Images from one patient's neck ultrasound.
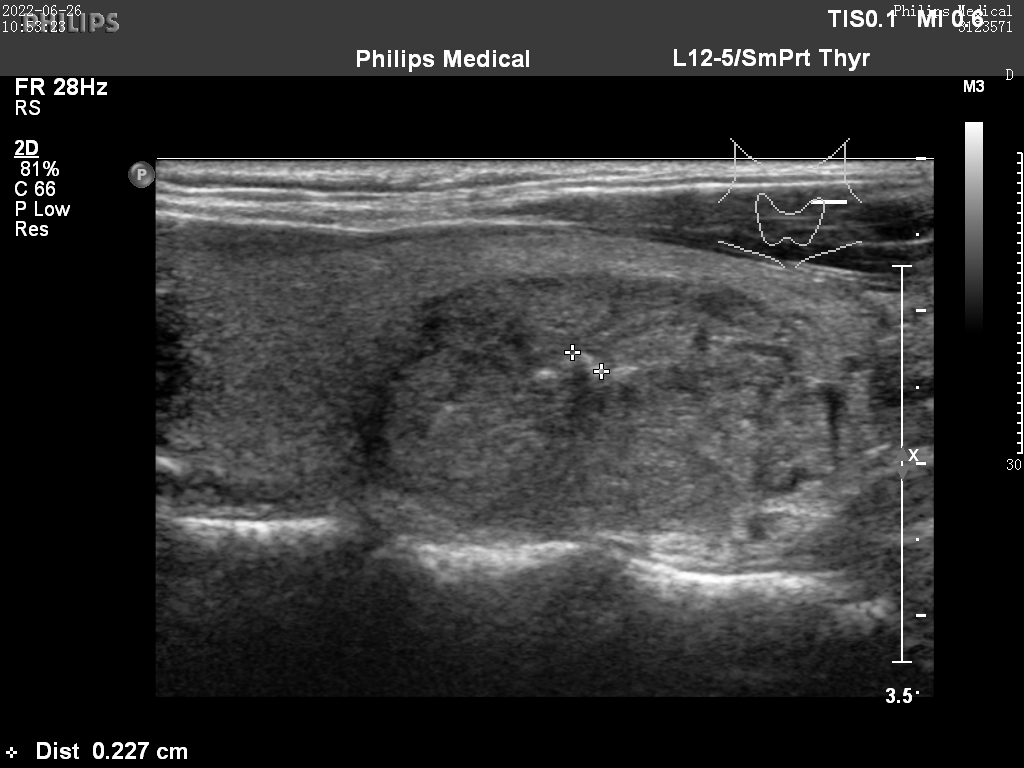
Image 1: Grey-scale, calipers placed.
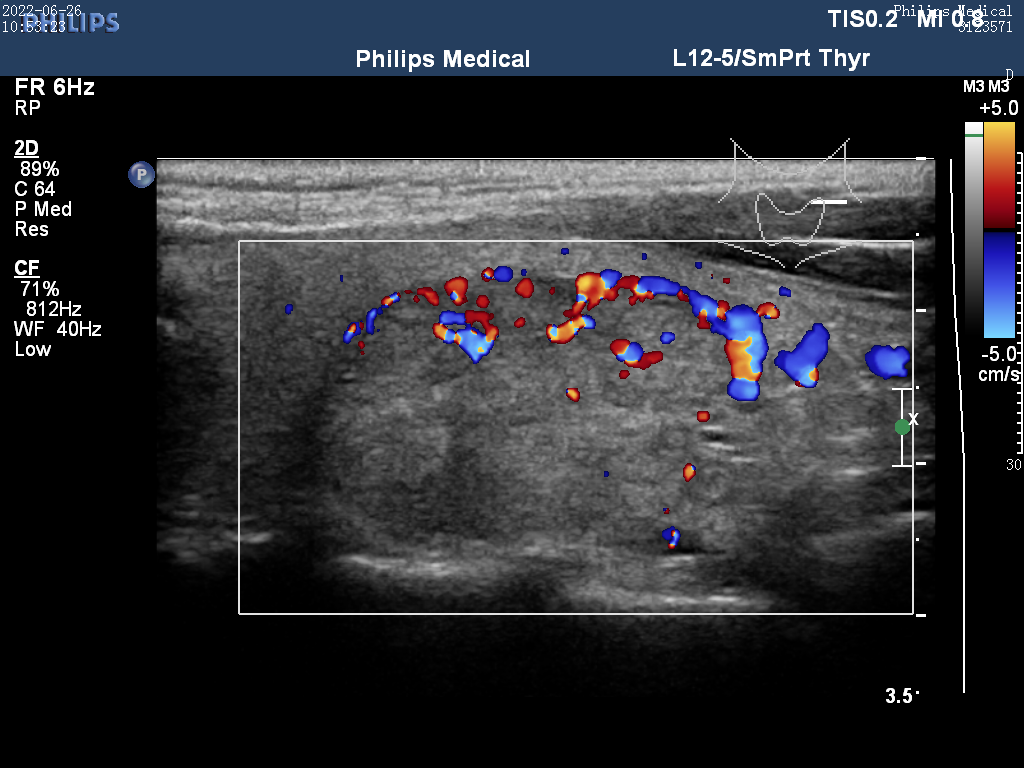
Image 2: Colour flow Doppler.
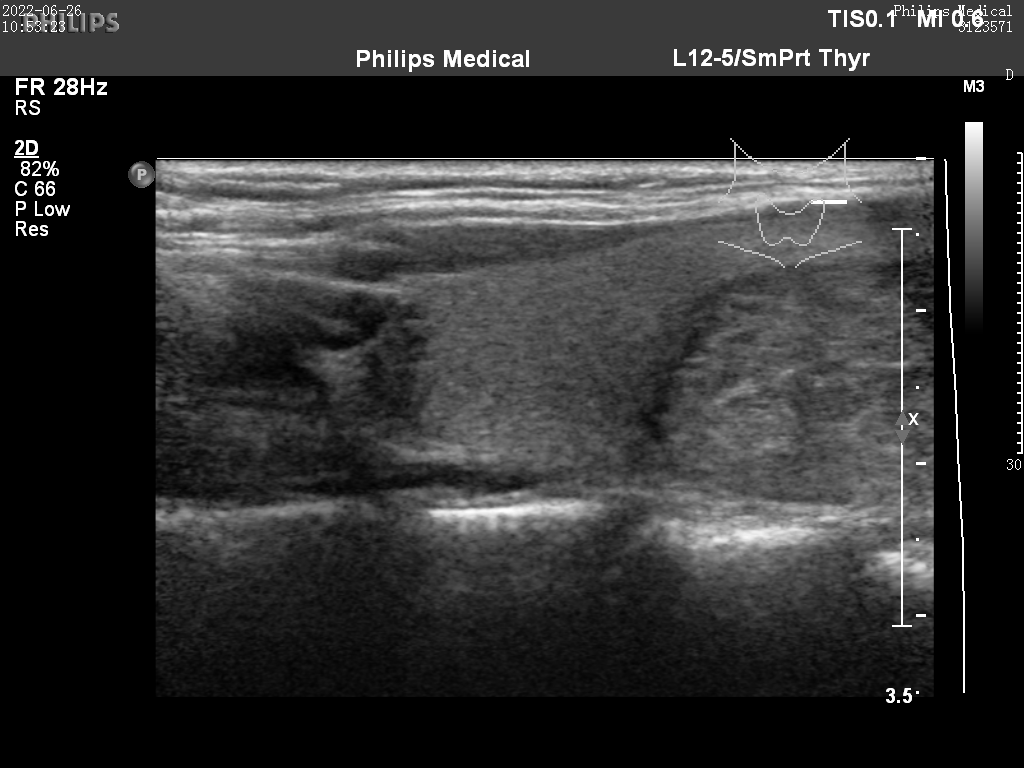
Image 3: Grey-scale.
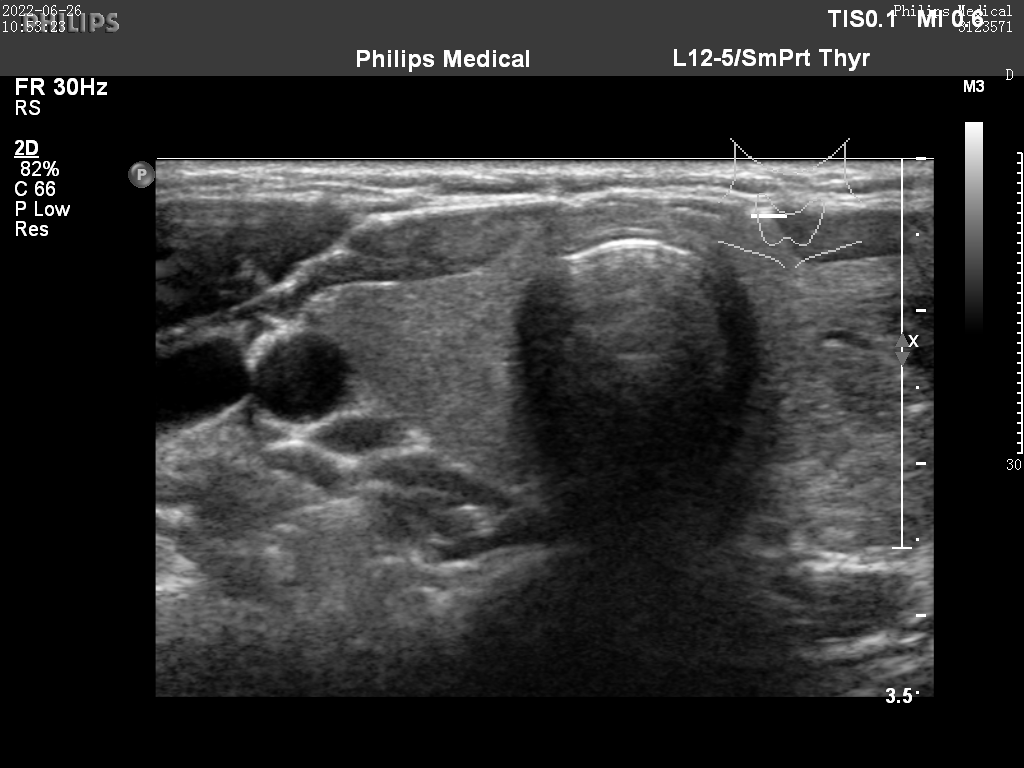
Image 4: Grey-scale, transverse.
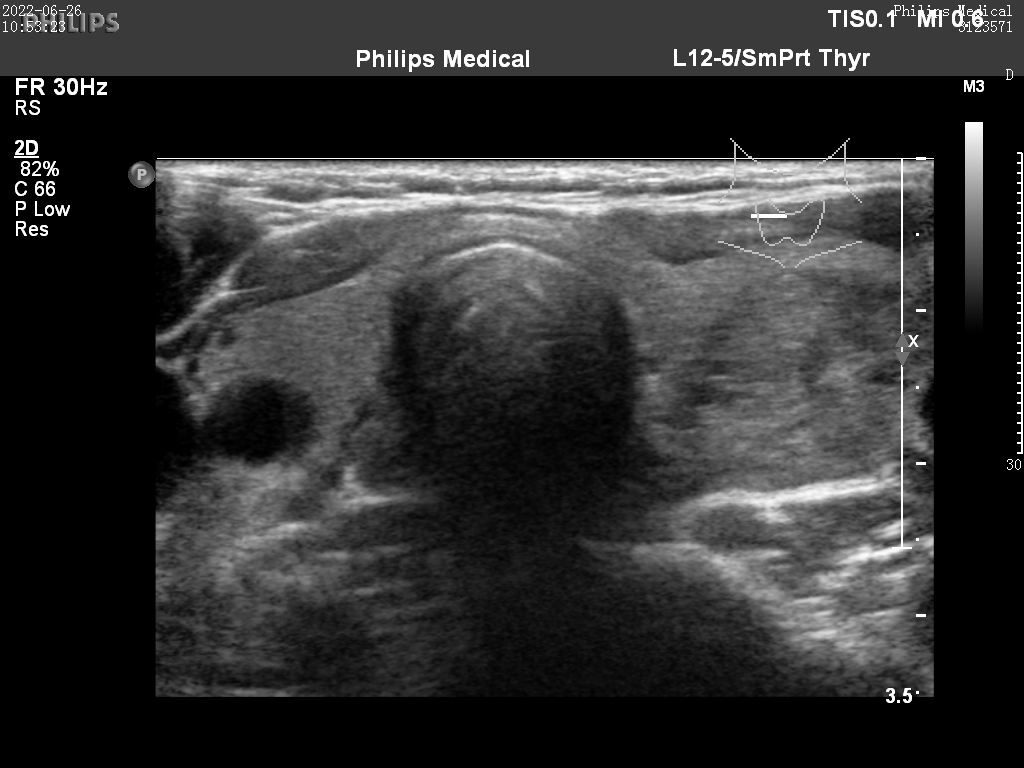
Image 5: Grey-scale, transverse.
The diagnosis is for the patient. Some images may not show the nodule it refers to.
Final histological diagnosis after thyroidectomy: benign.